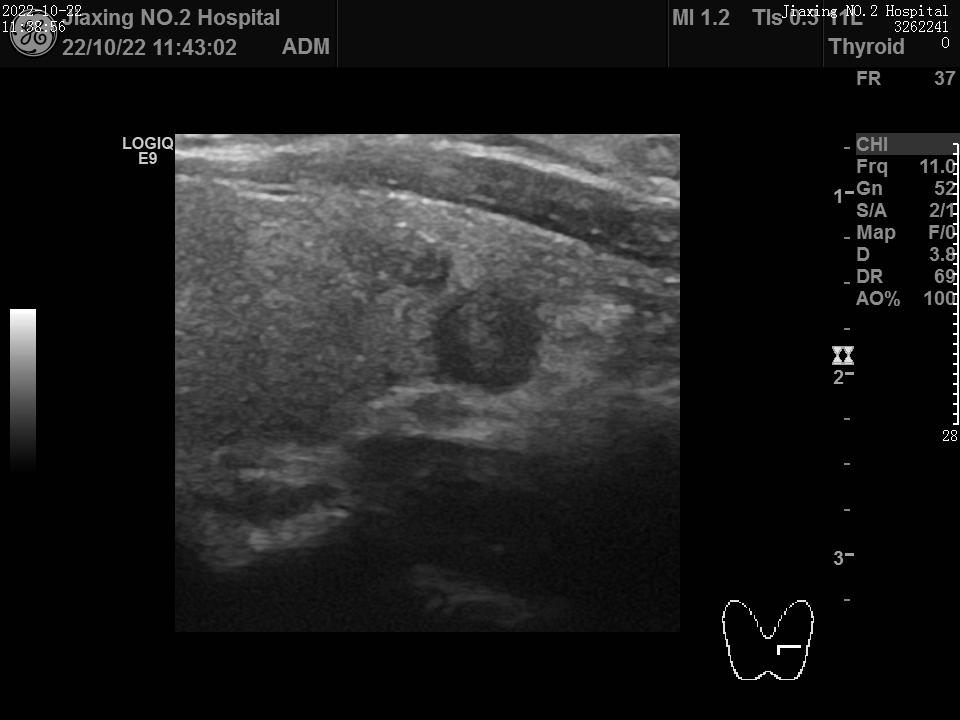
Thyroid and neck sonography.
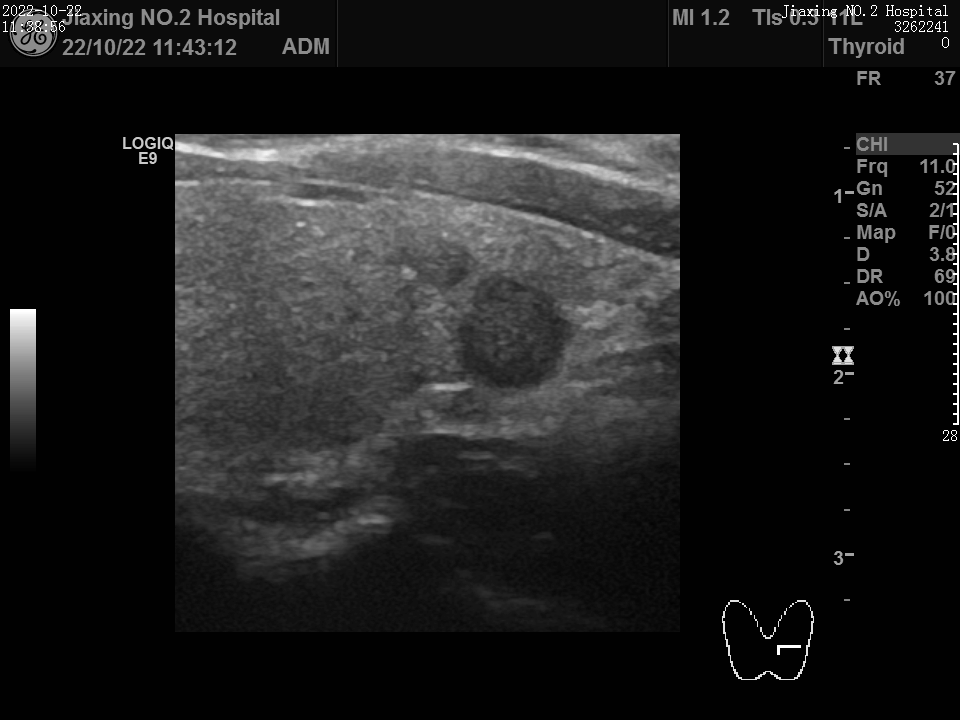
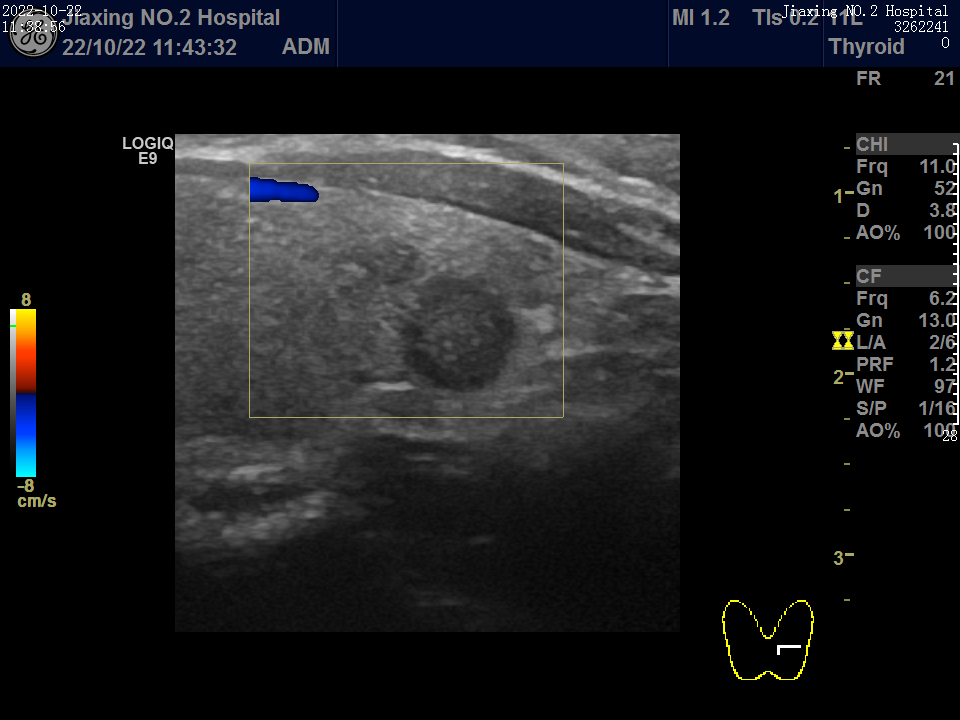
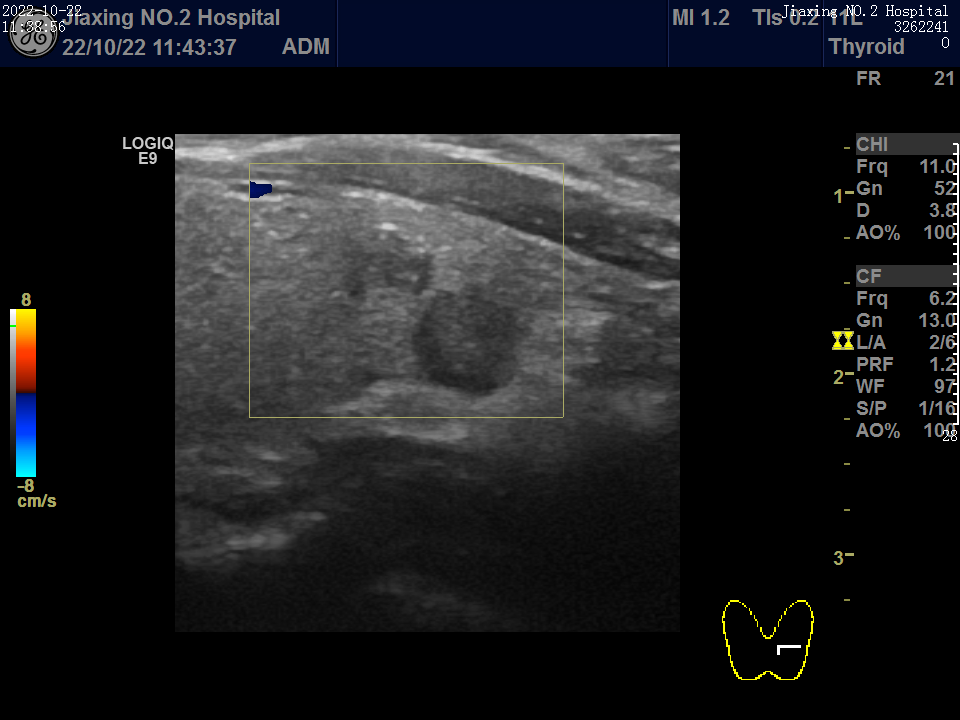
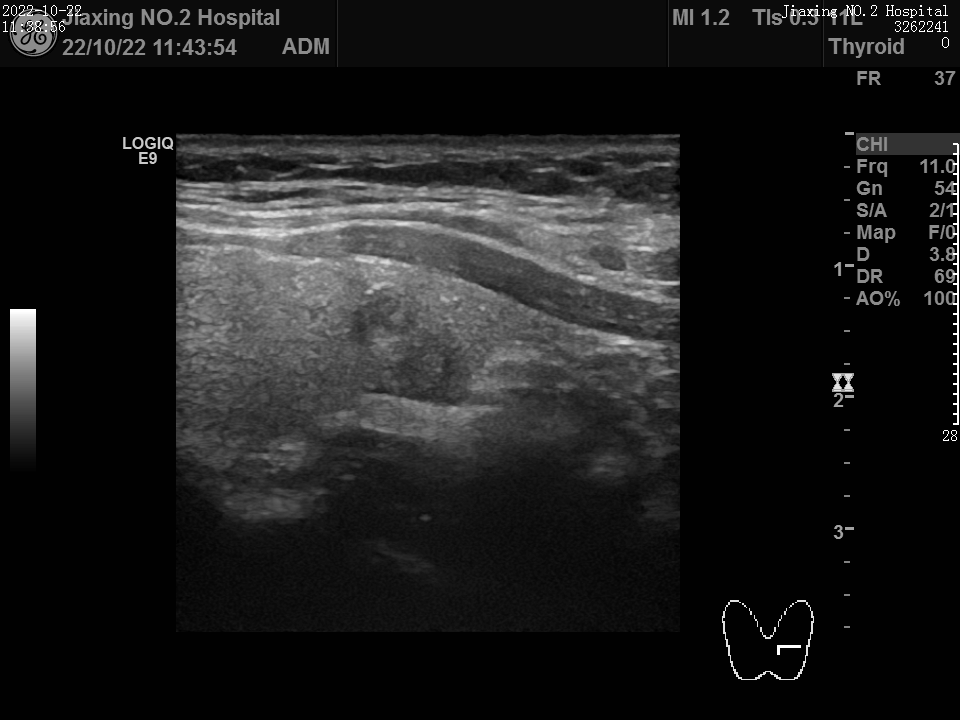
Grey-scale: images 1, 2 and 5. Colour Doppler: images 3 and 4. No calipers are shown.
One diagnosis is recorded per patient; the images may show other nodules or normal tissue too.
Histology (surgical specimen): malignant.